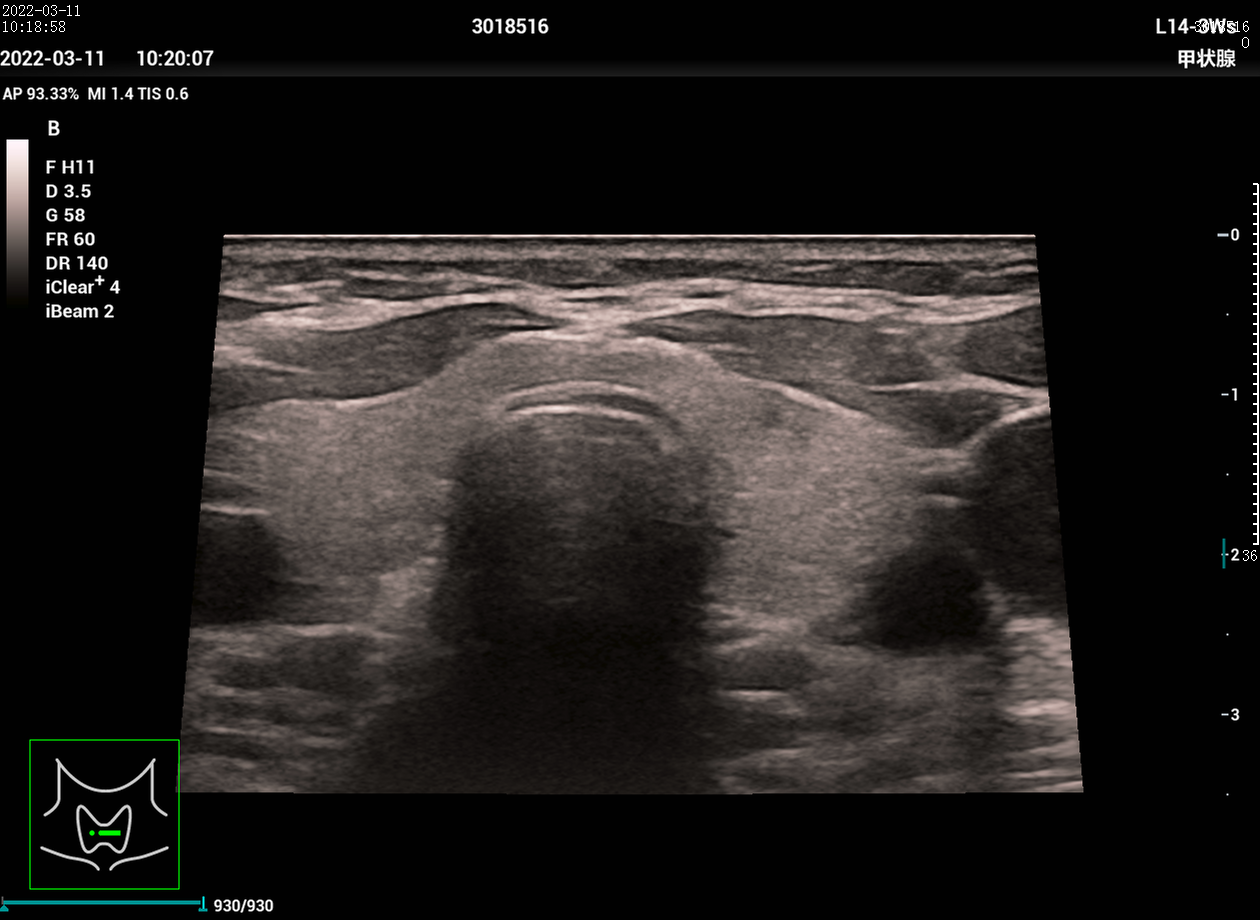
Ultrasound of the thyroid and neck.
Image 1: Grey-scale, transverse.
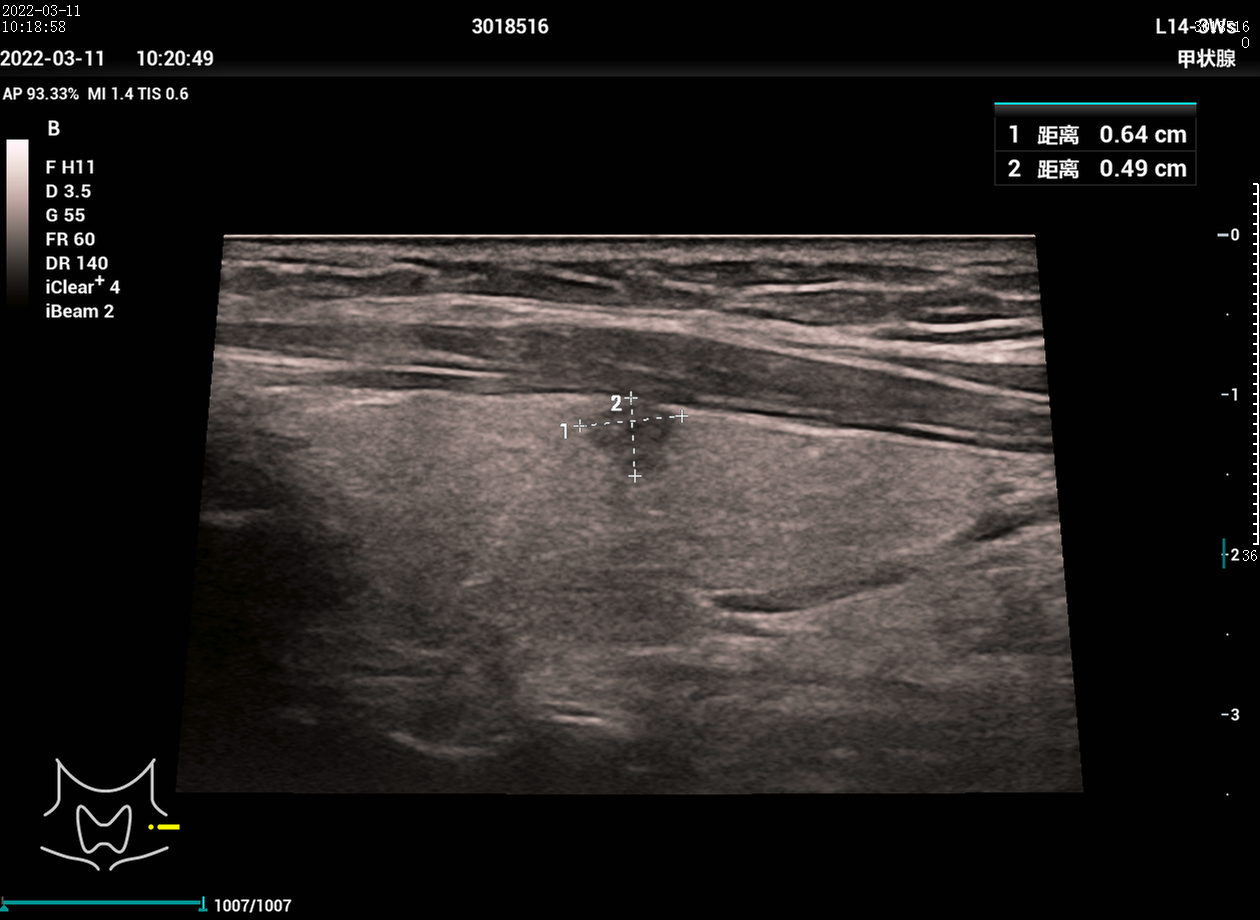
Image 2: Grey-scale, calipers placed.
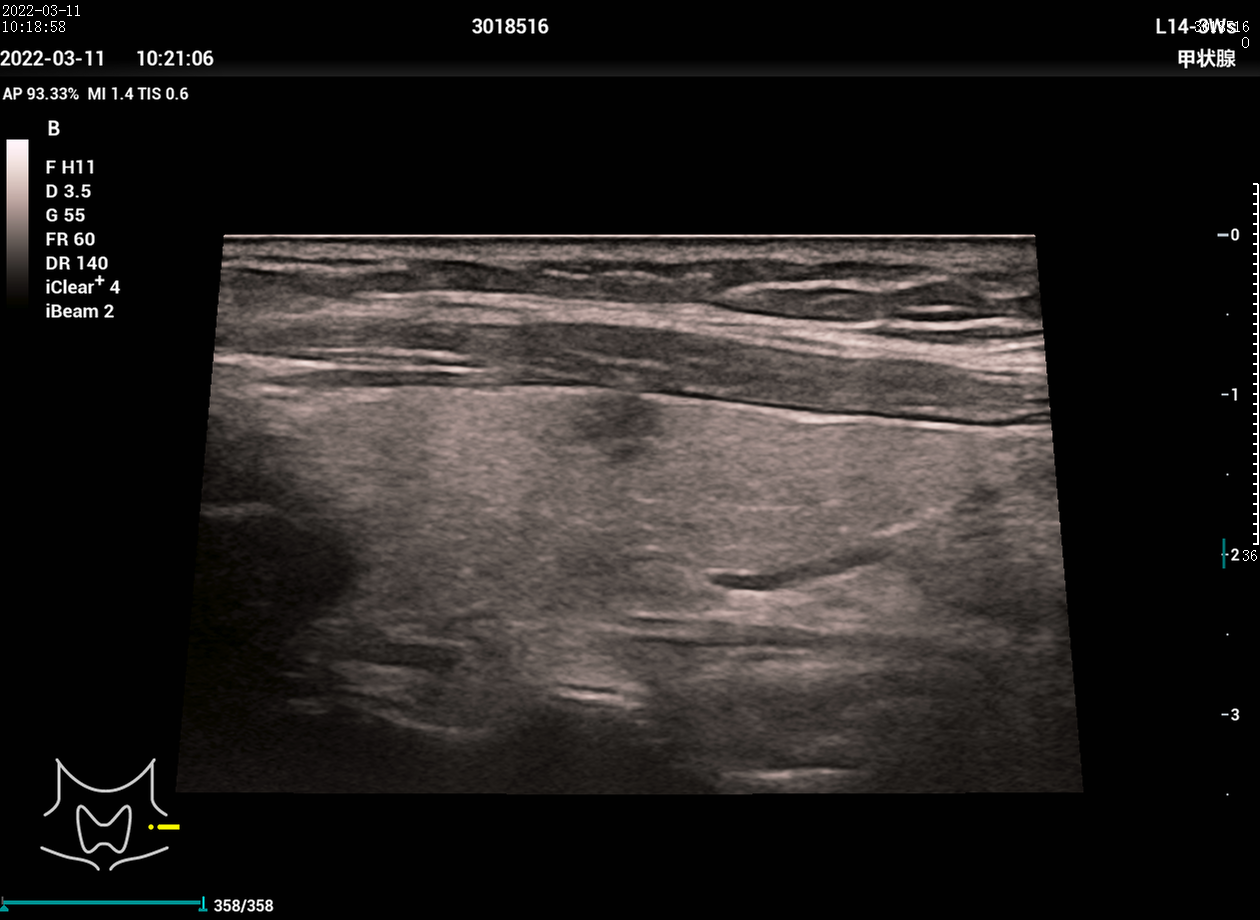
Image 3: Grey-scale.
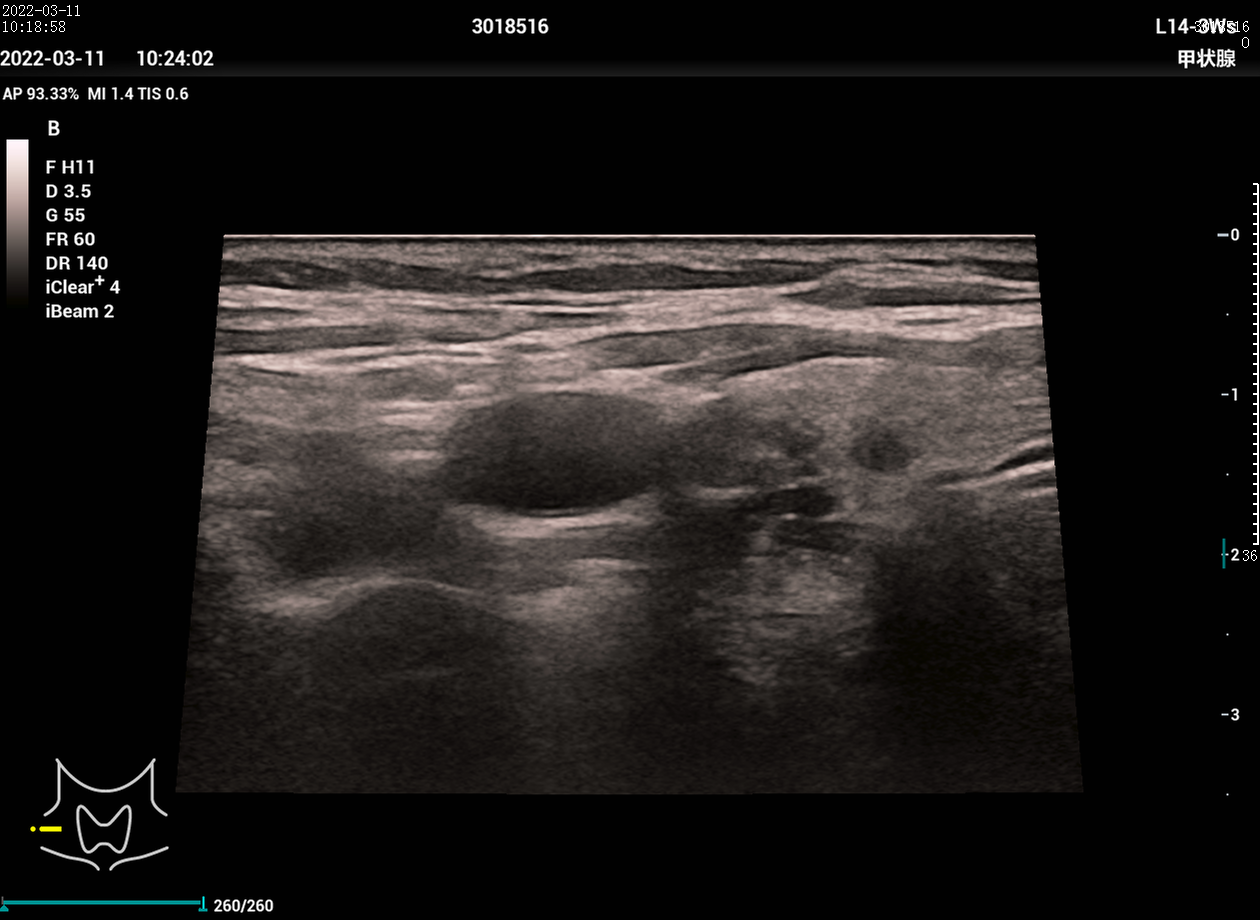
Image 4: Grey-scale.
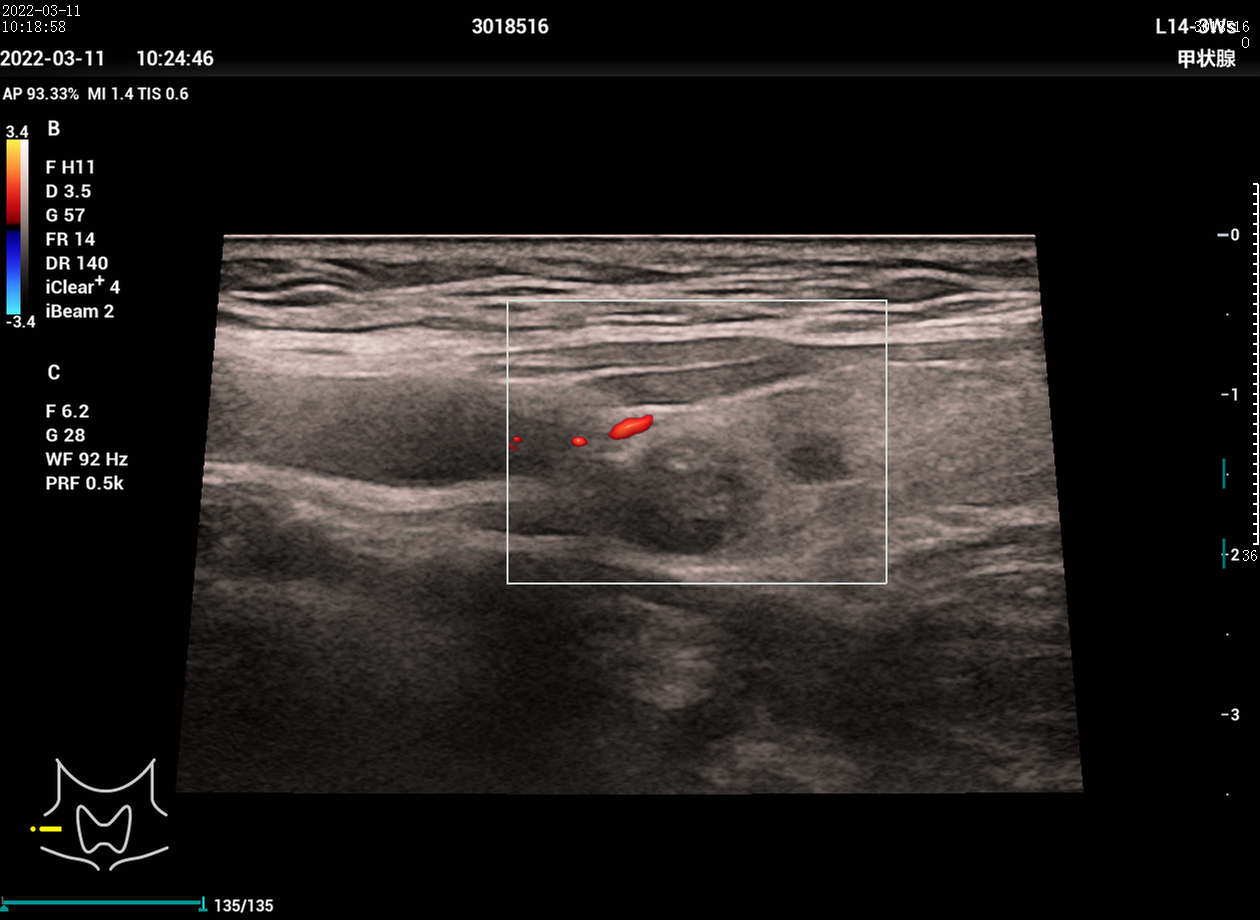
Image 5: Colour flow Doppler.
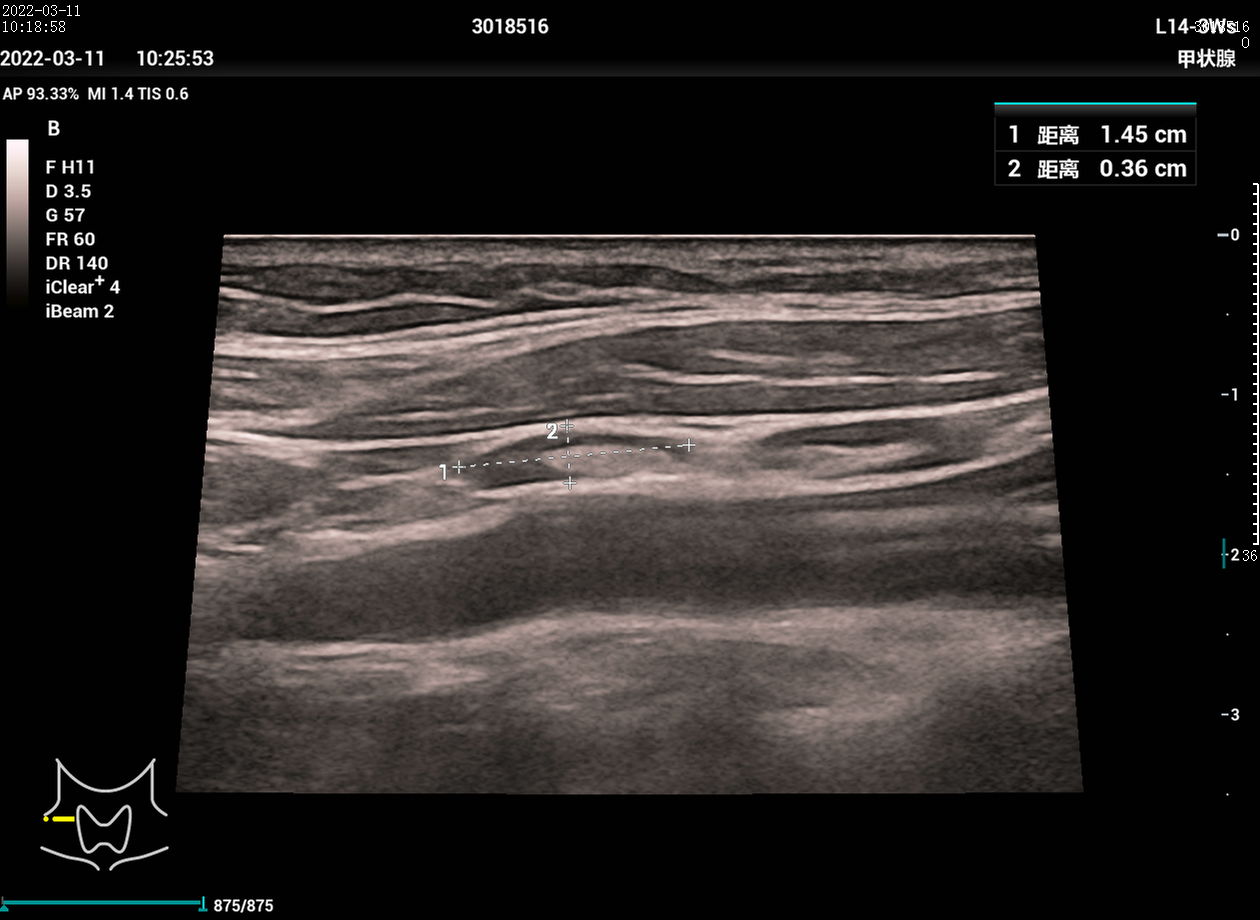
Image 6: Grey-scale, calipers placed.
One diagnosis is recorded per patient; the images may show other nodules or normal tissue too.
Pathology outcome: malignant.